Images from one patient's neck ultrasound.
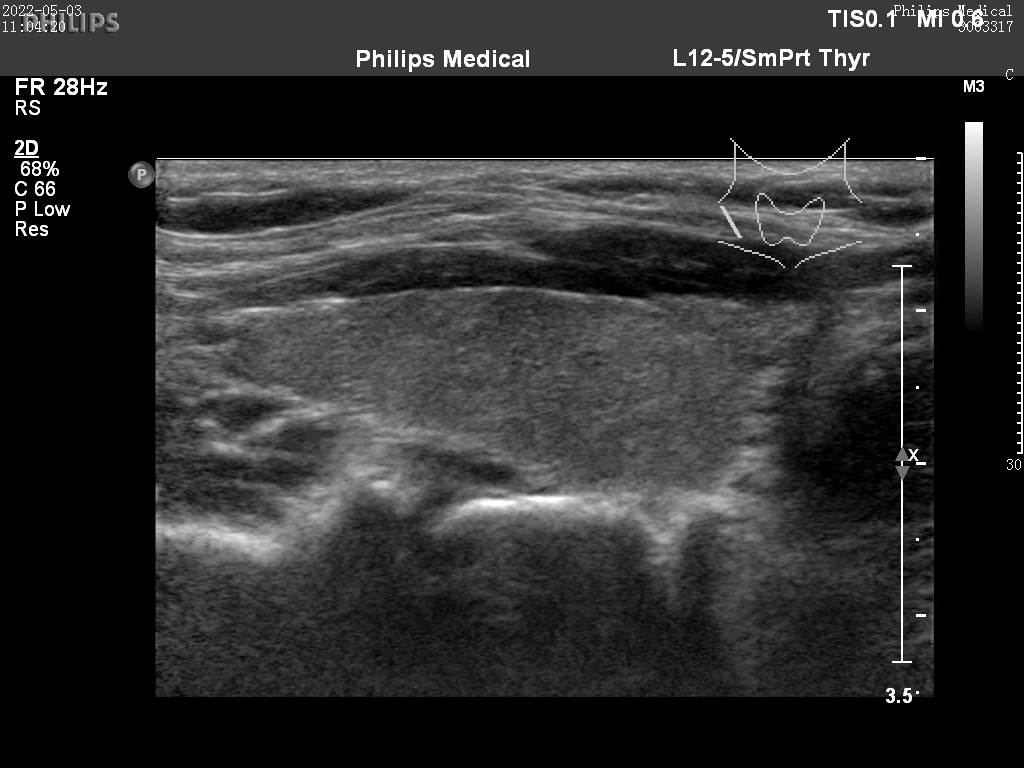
Image 1: Grey-scale.
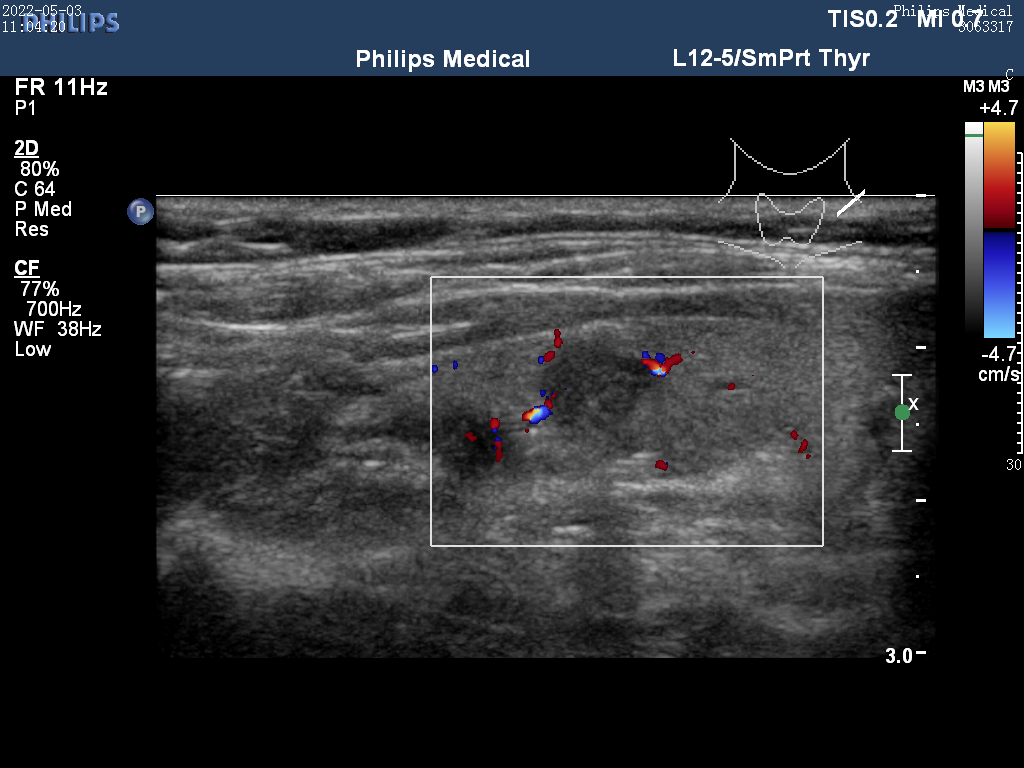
Image 2: Colour Doppler.
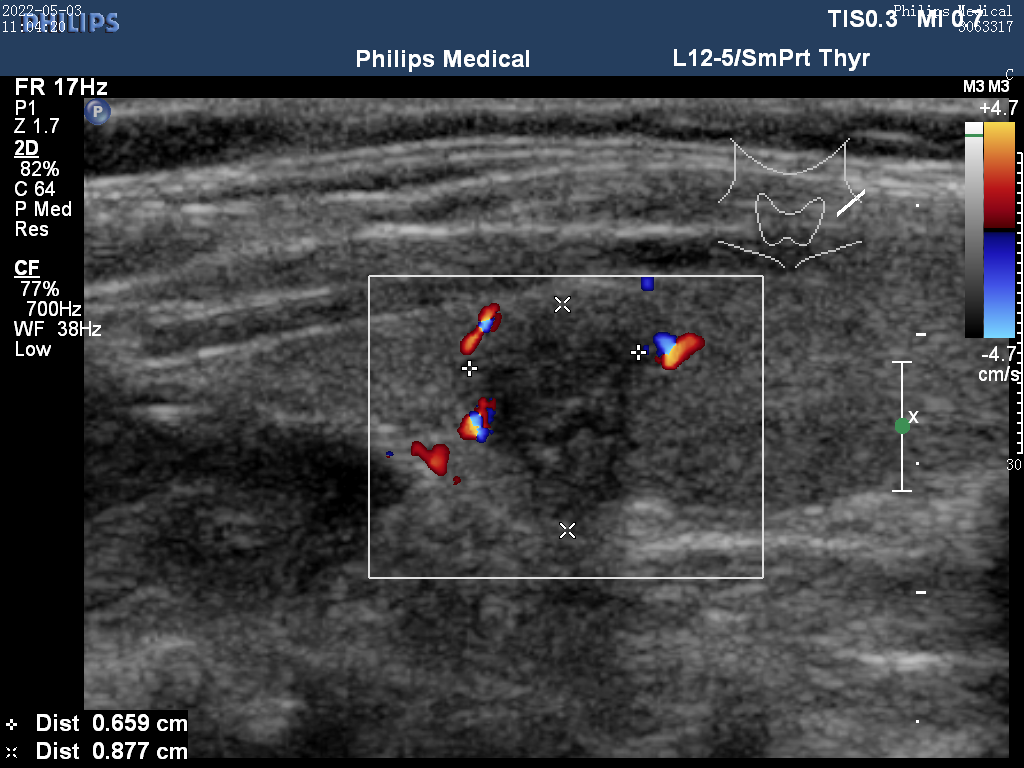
Image 3: Colour Doppler, with calipers.
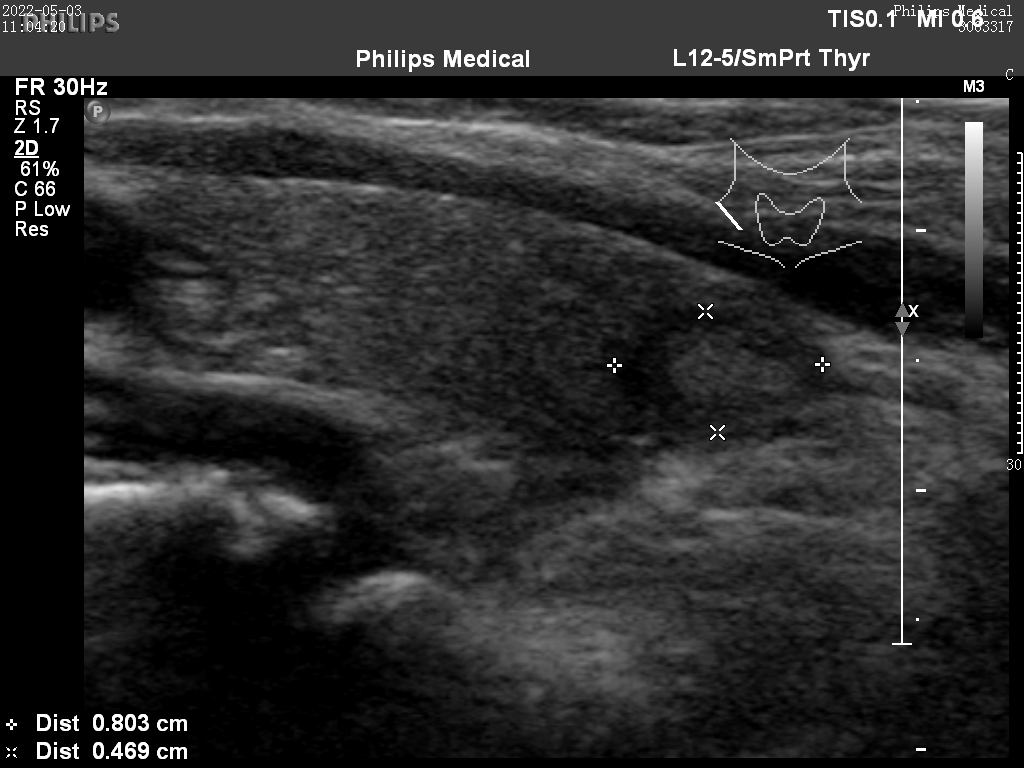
Image 4: Grey-scale, with calipers.
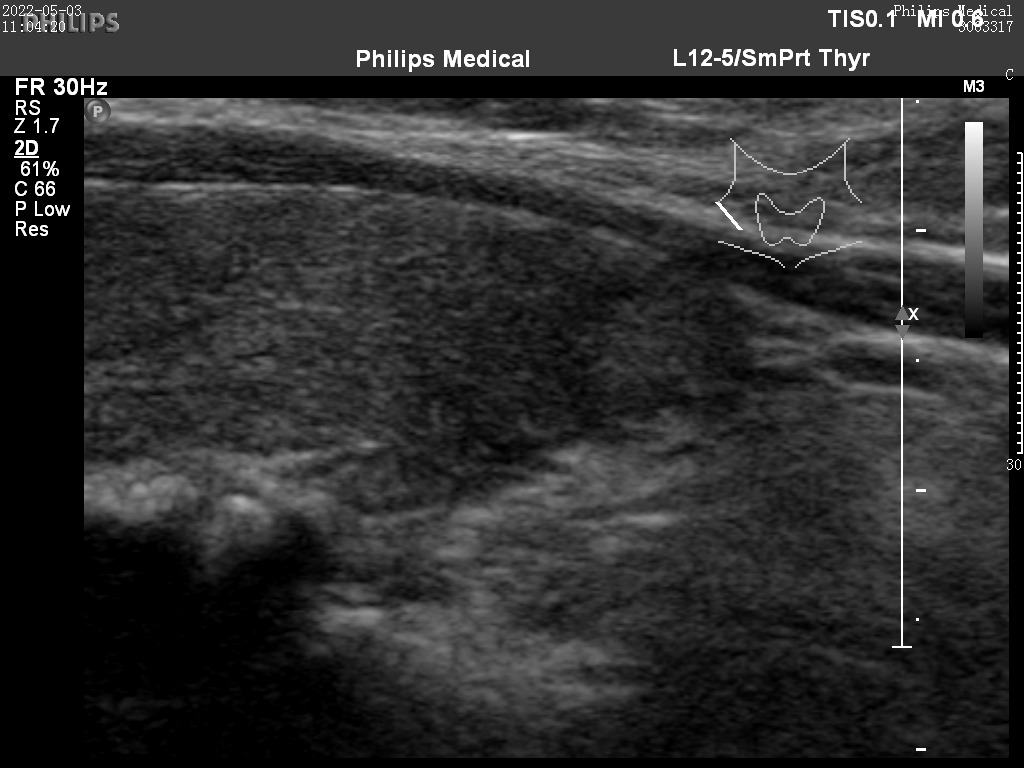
Image 5: Grey-scale.
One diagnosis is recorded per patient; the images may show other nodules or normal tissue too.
Pathology outcome: malignant.